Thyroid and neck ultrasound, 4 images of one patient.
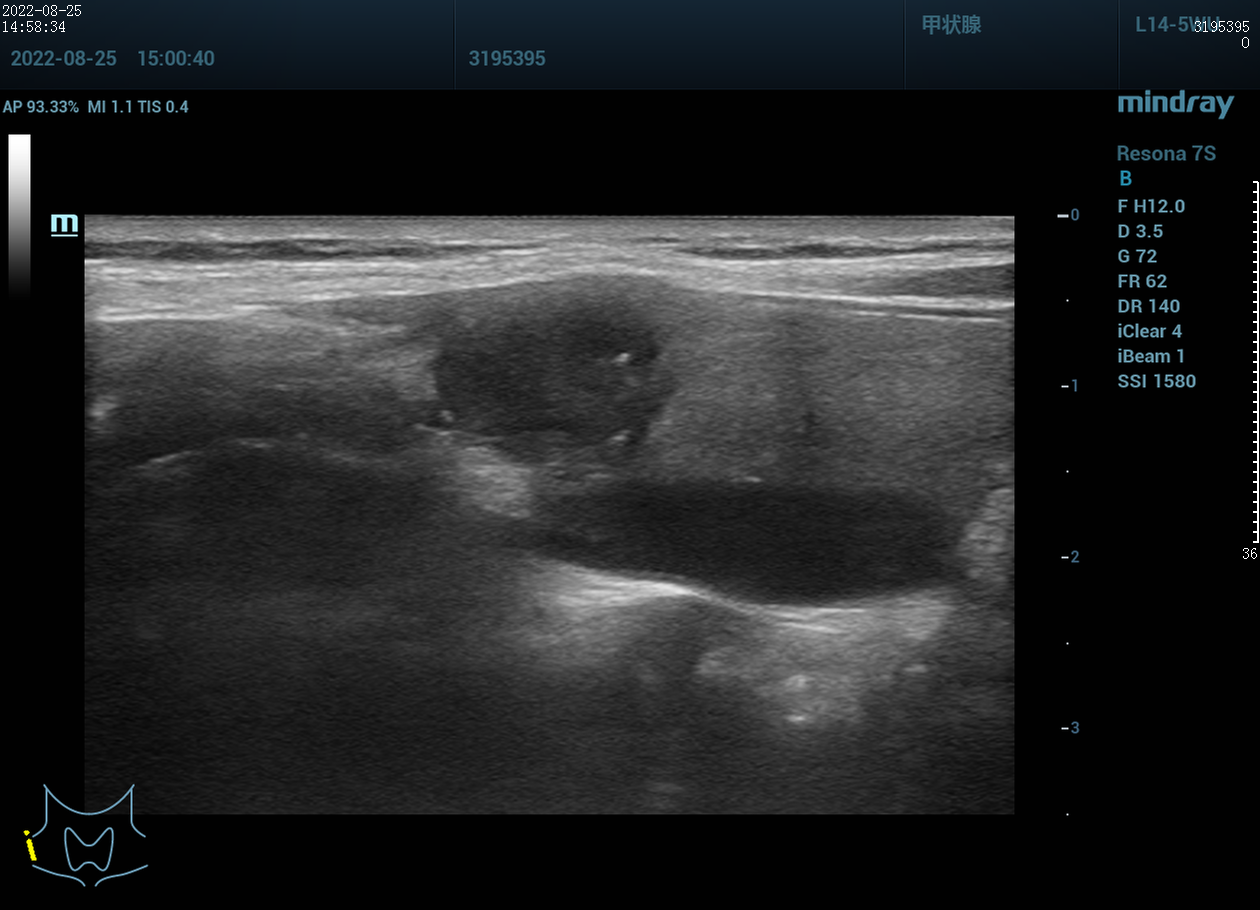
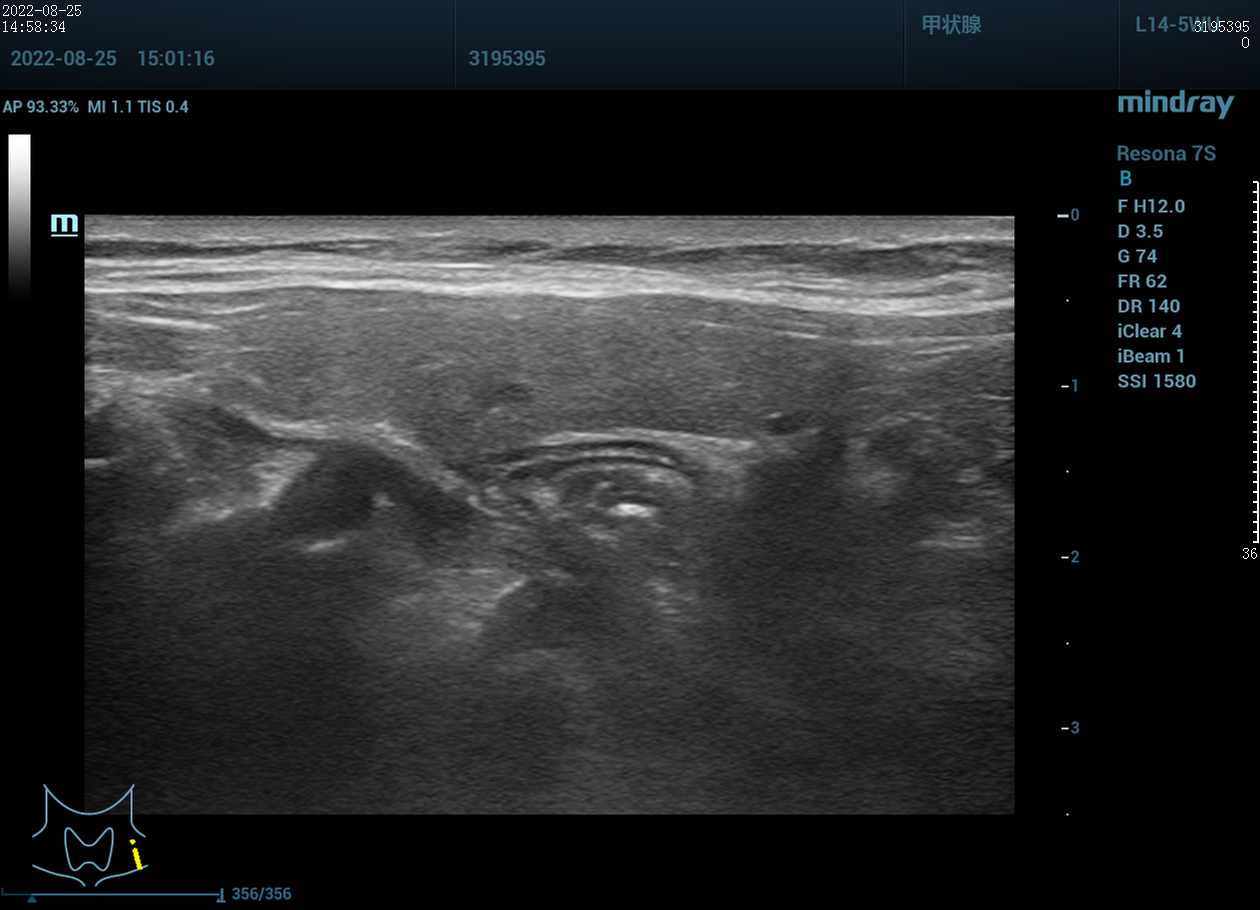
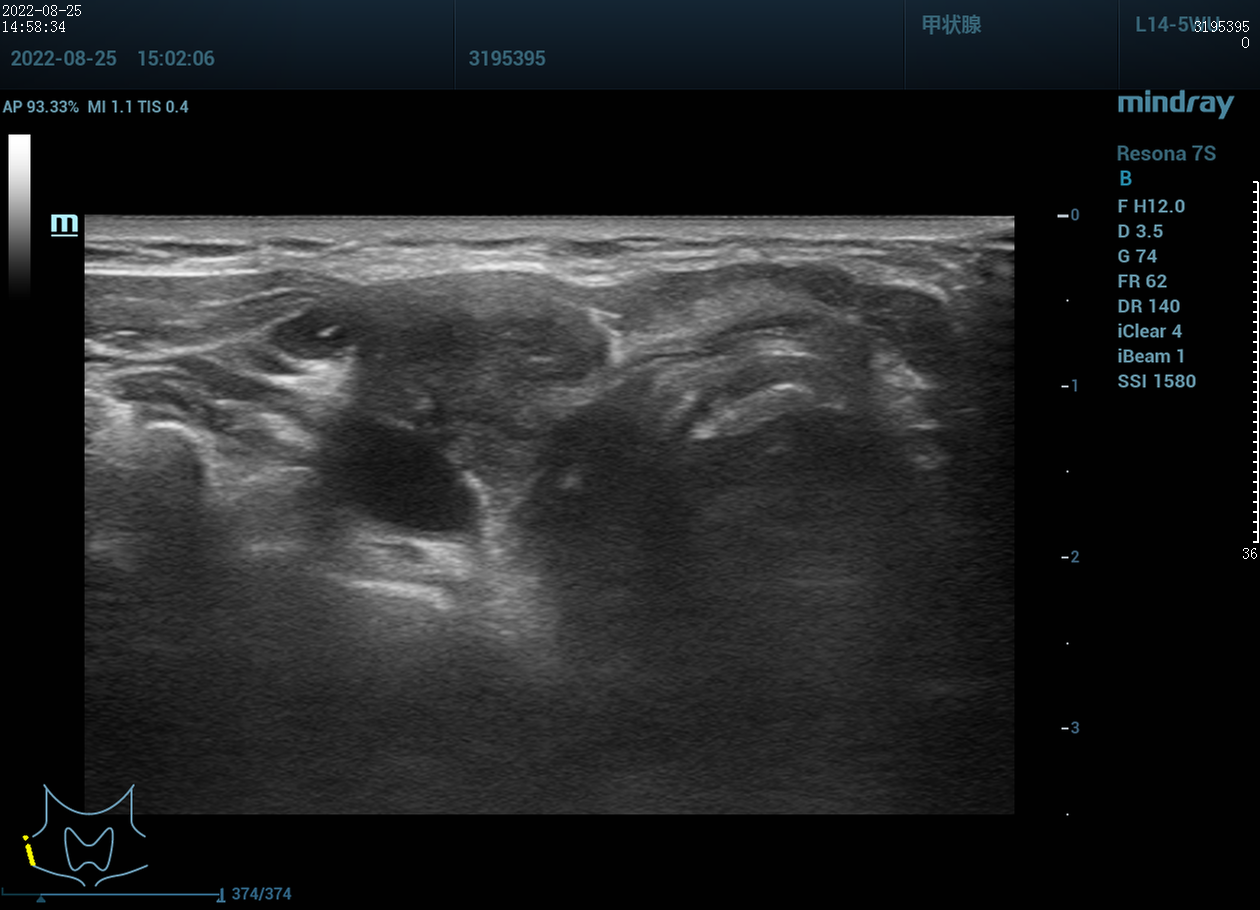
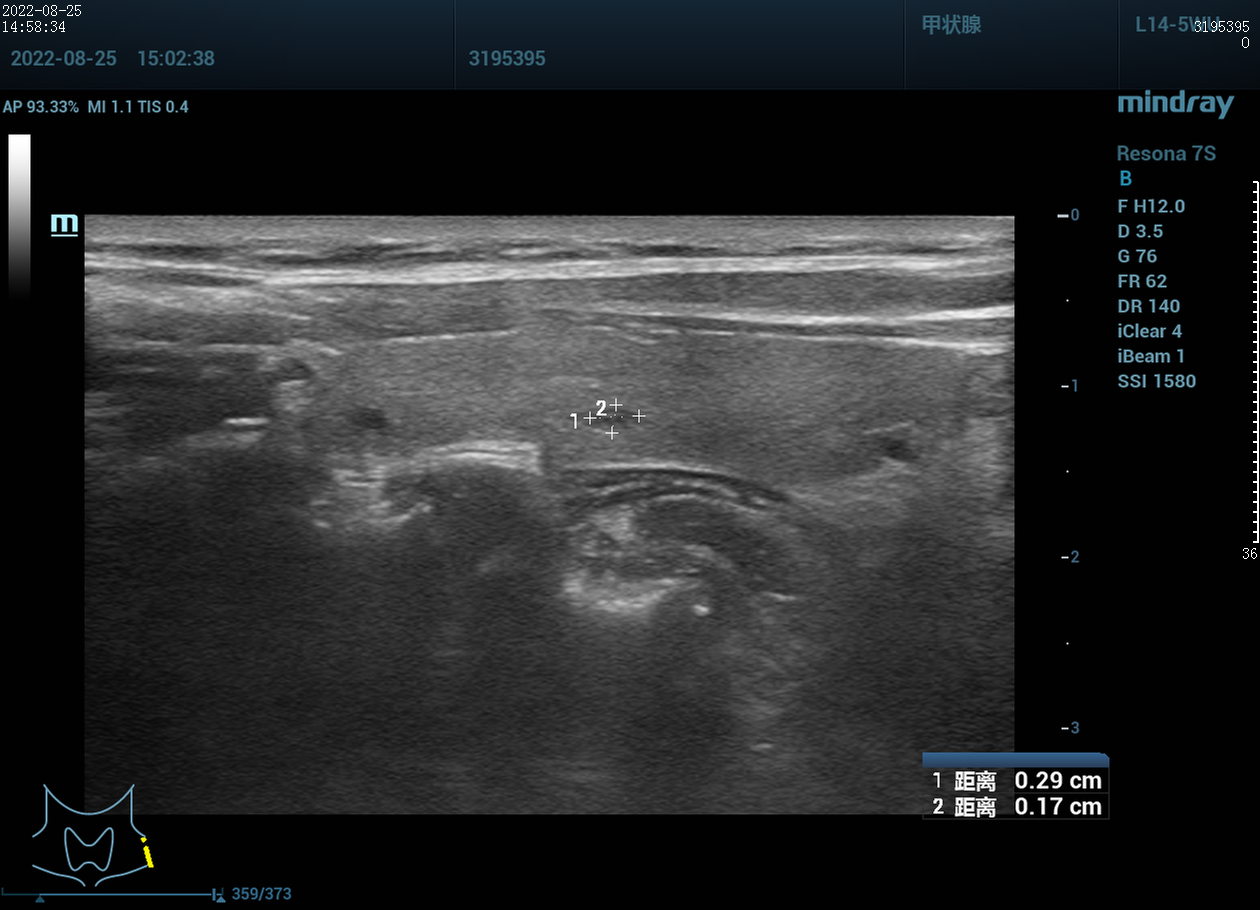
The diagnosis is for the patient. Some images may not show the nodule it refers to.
{"images": [{"image": 1, "mode": "B-mode", "plane": null, "calipers": false}, {"image": 2, "mode": "B-mode", "plane": null, "calipers": false}, {"image": 3, "mode": "B-mode", "plane": null, "calipers": false}, {"image": 4, "mode": "B-mode", "plane": null, "calipers": true}], "surgical_pathology": "malignant"}